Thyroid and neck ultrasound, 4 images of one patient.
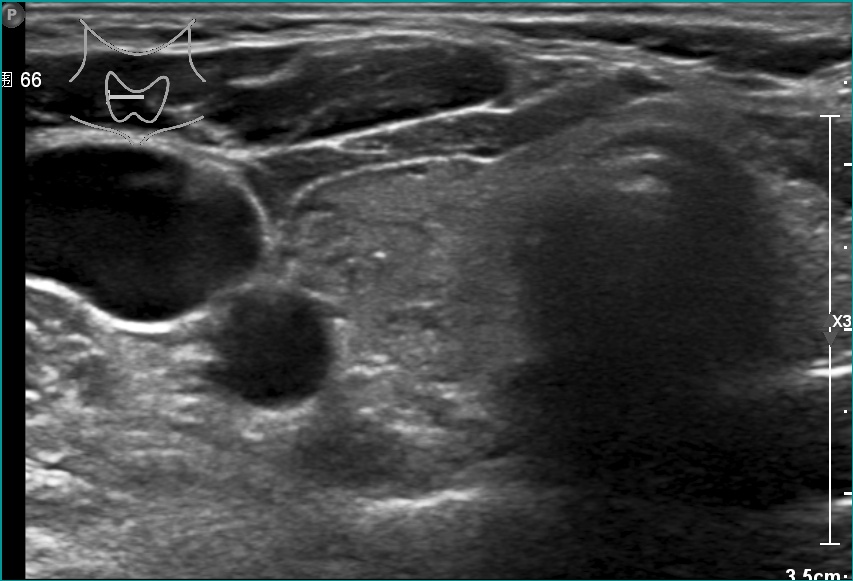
Image 1: B-mode, transverse.
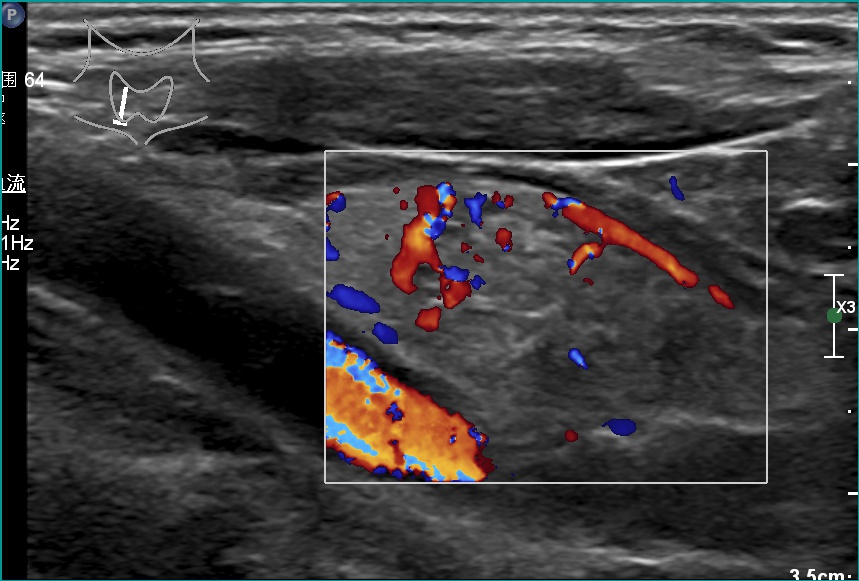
Image 2: Colour Doppler, longitudinal.
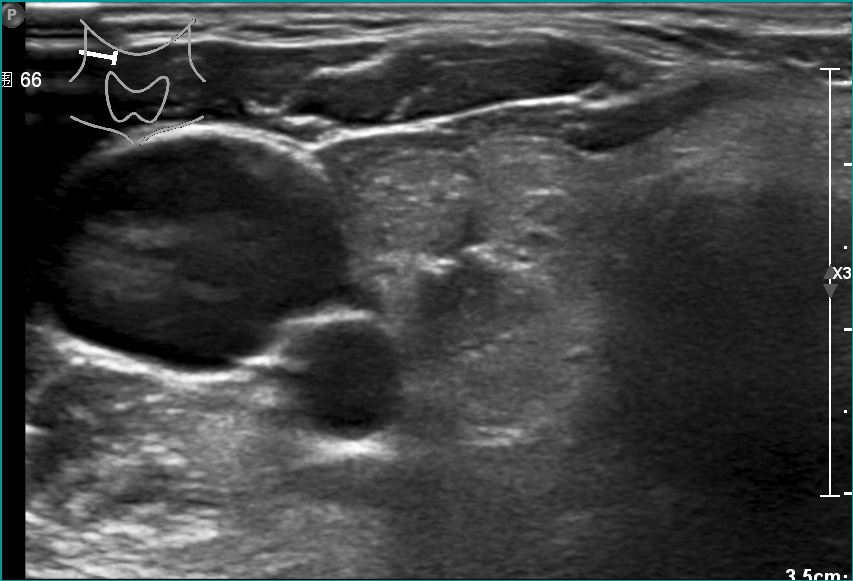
Image 3: B-mode, transverse.
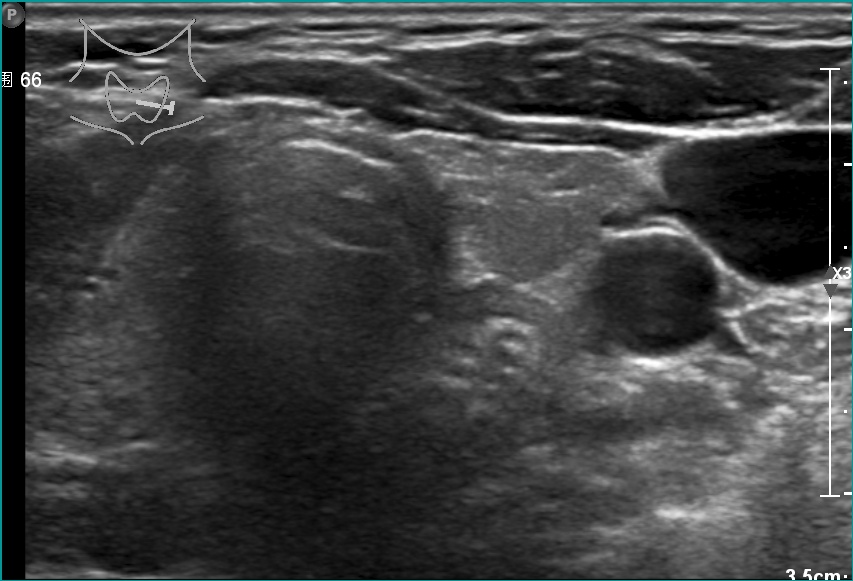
Image 4: B-mode, transverse.
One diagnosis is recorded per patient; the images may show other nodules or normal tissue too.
Surgical histology: benign.